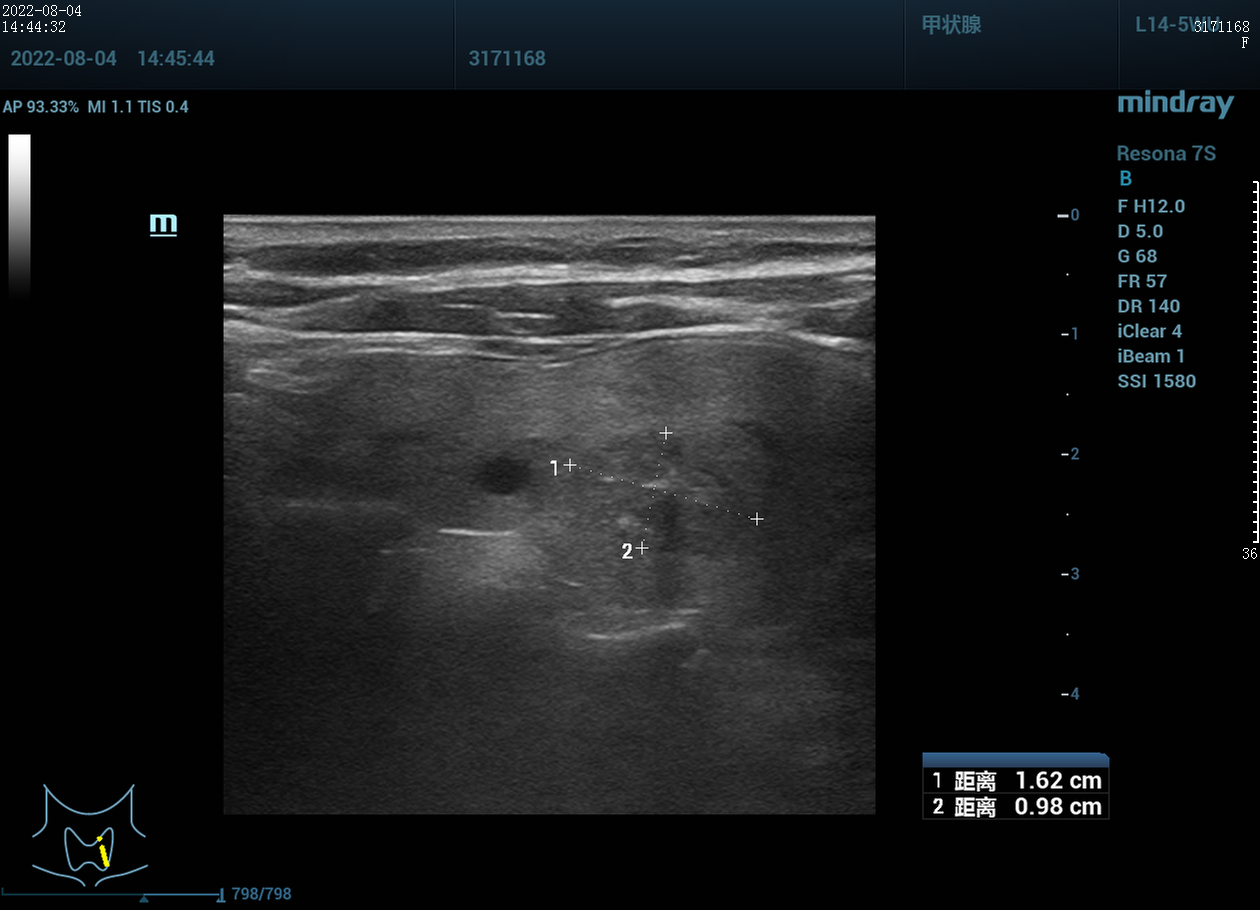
Ultrasound of the thyroid and neck.
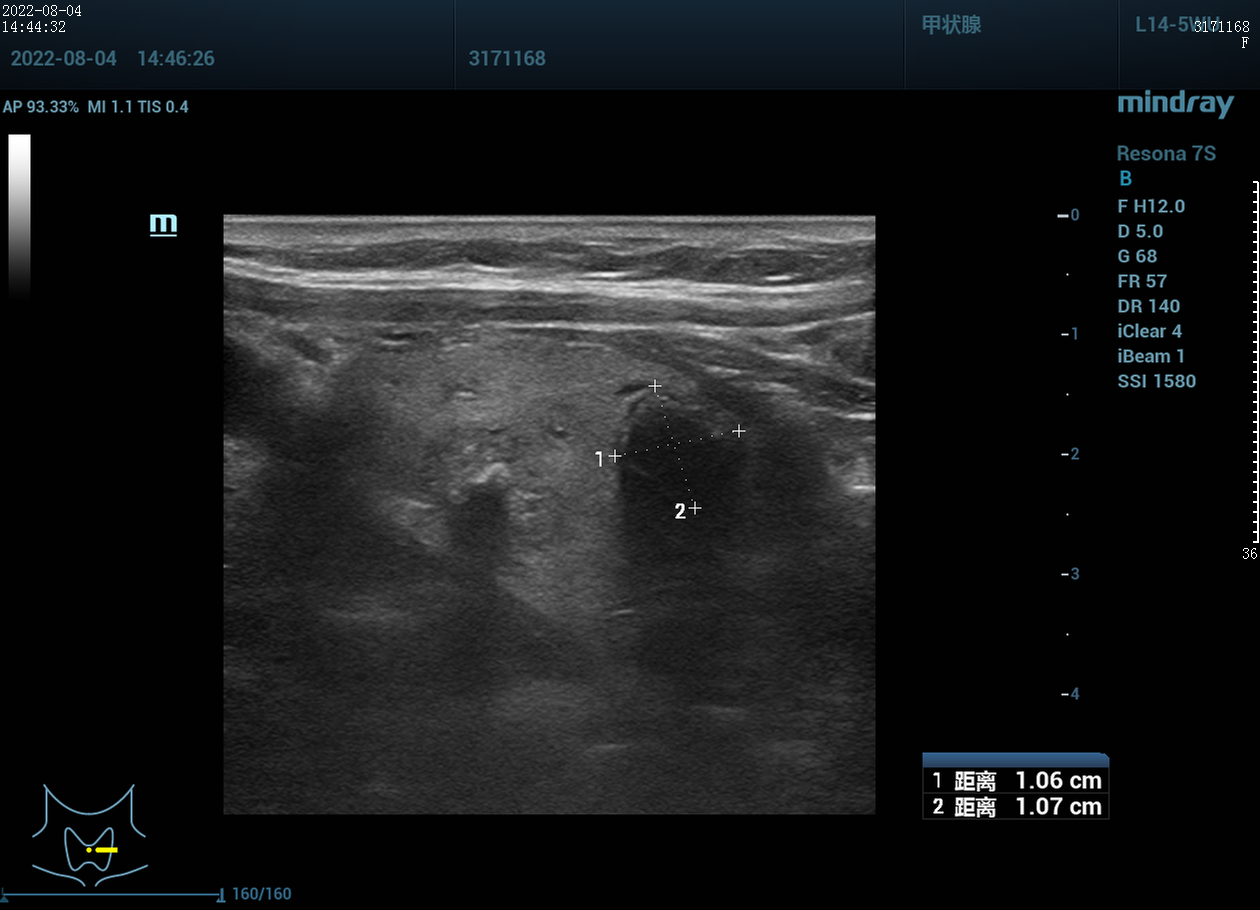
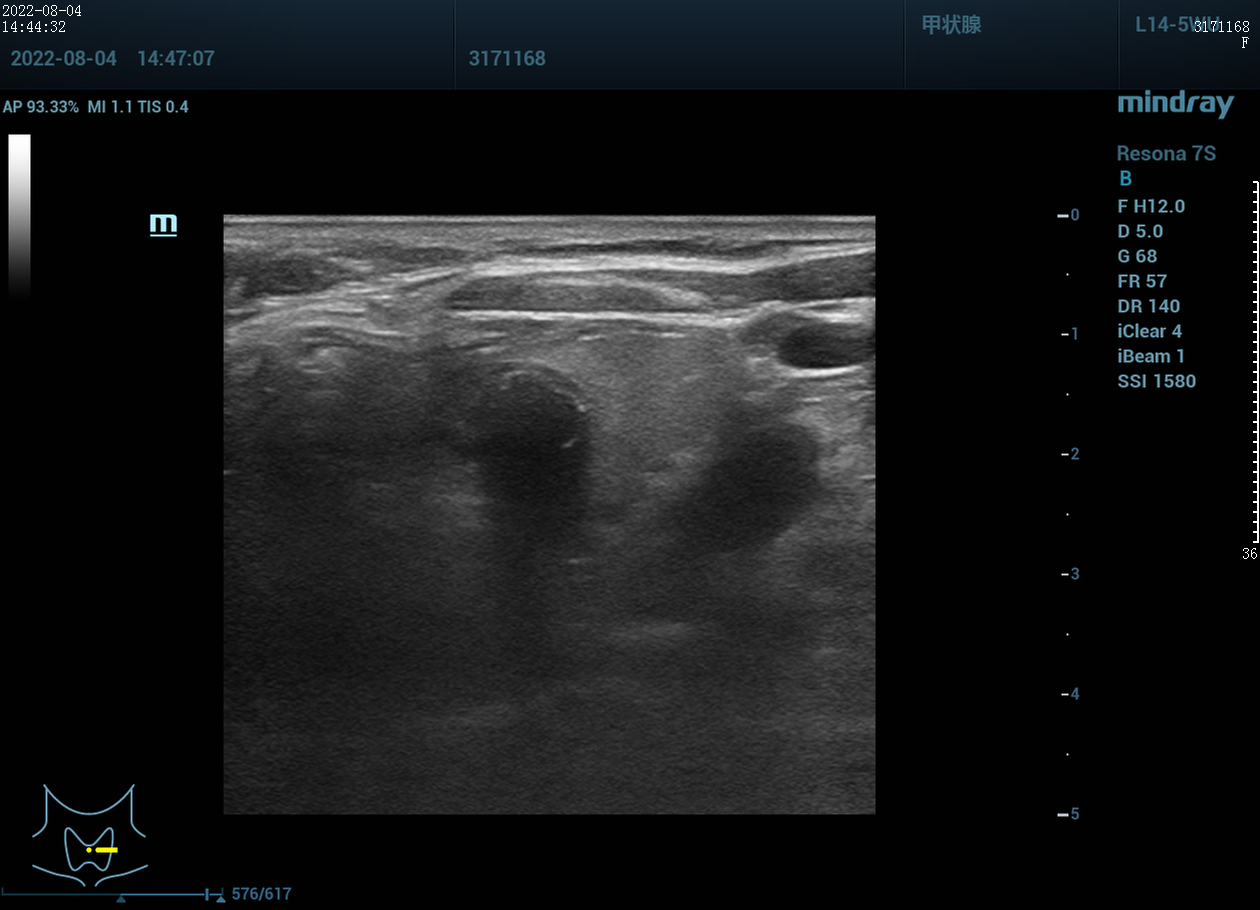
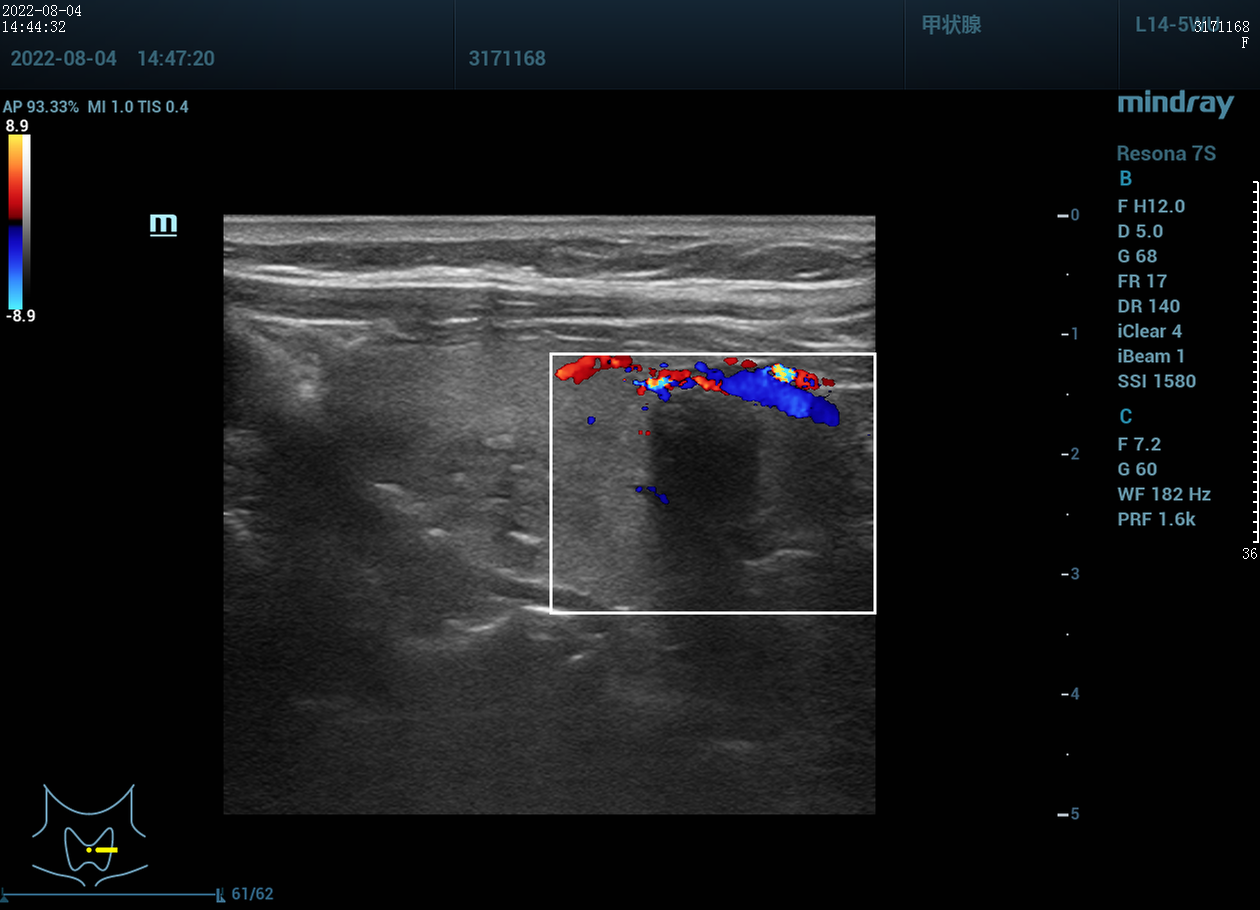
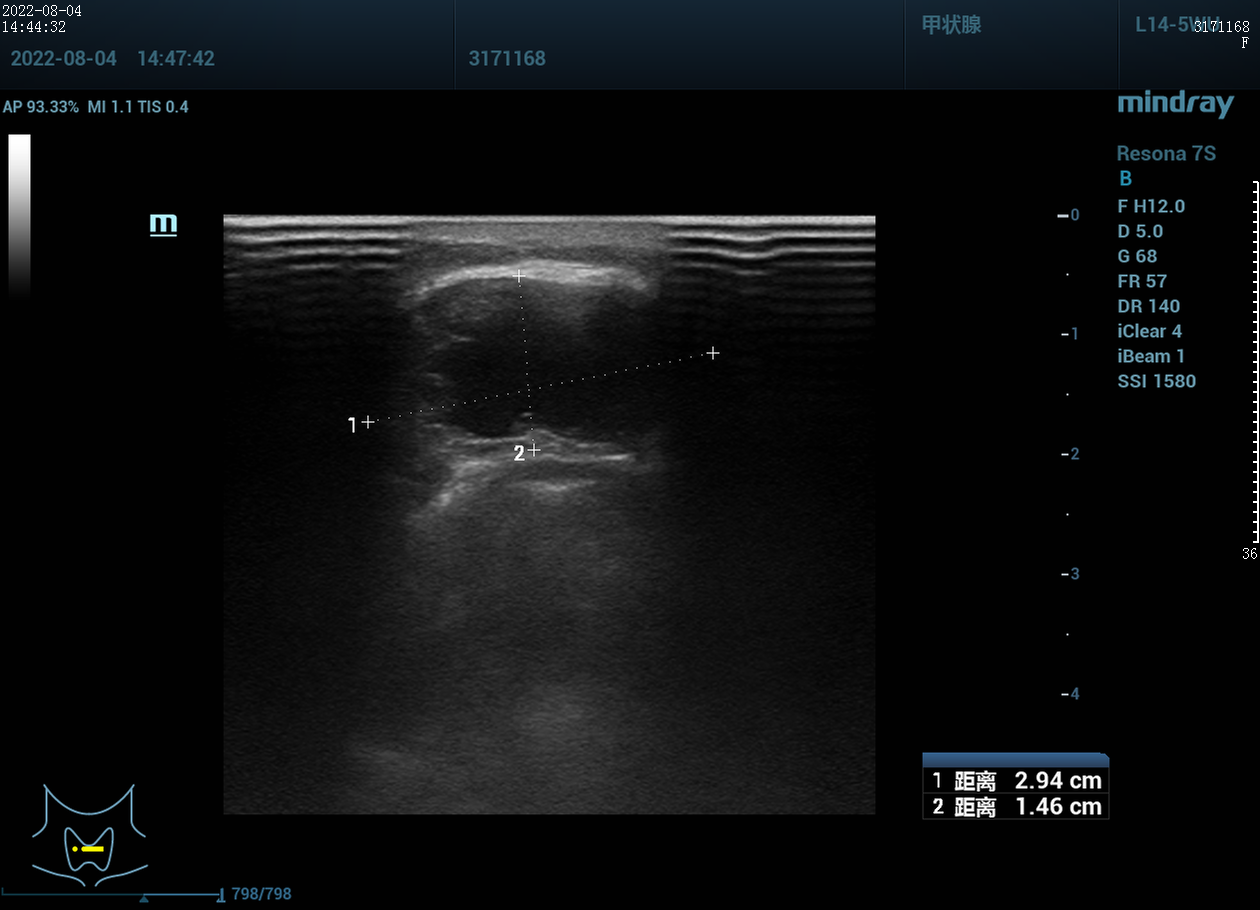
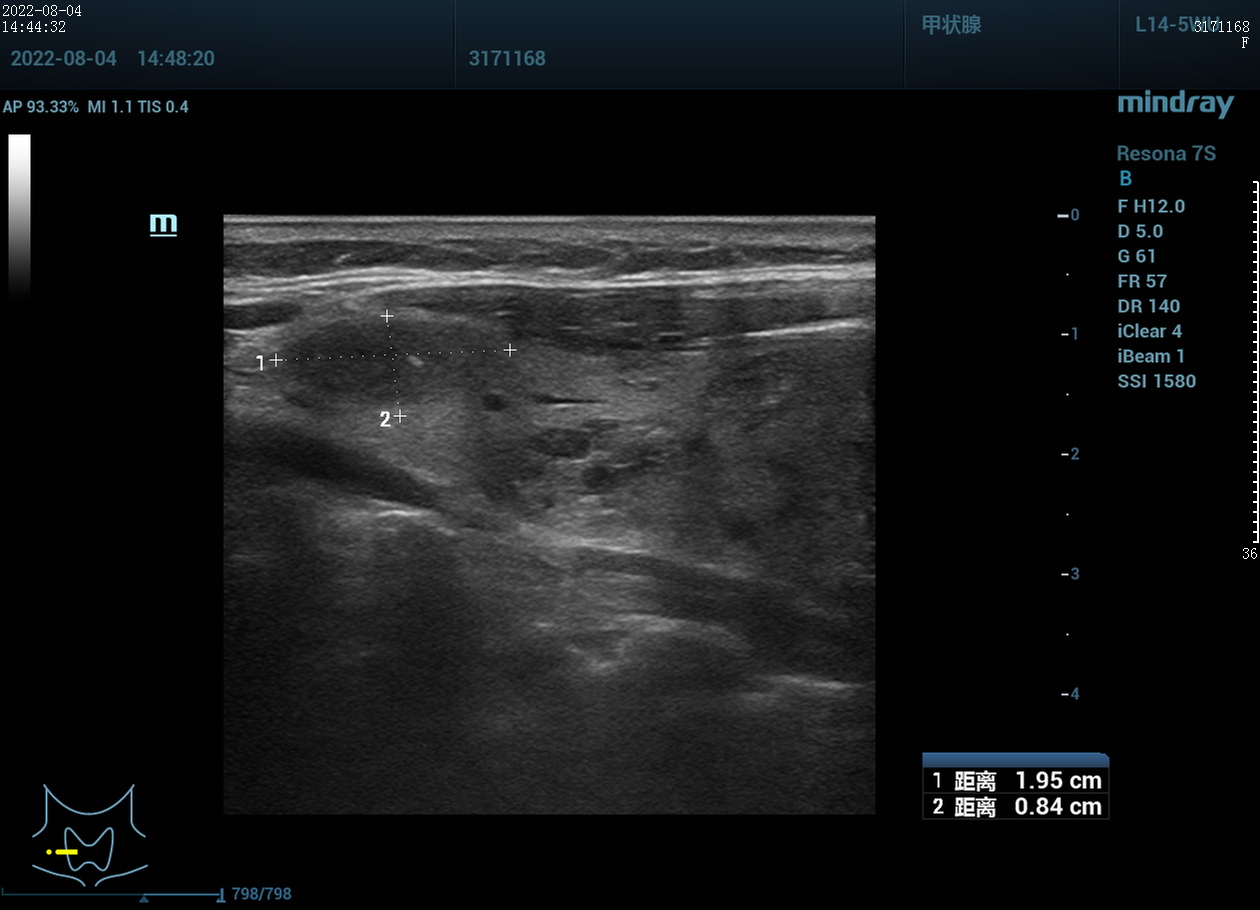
B-mode: images 1, 2, 3, 5 and 6. Colour flow Doppler: image 4. Transverse: images 2, 3, 4 and 5. Longitudinal: image 1. Calipers are placed on images 1, 2, 5 and 6.
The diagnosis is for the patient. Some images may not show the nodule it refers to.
Pathology after thyroid surgery: benign.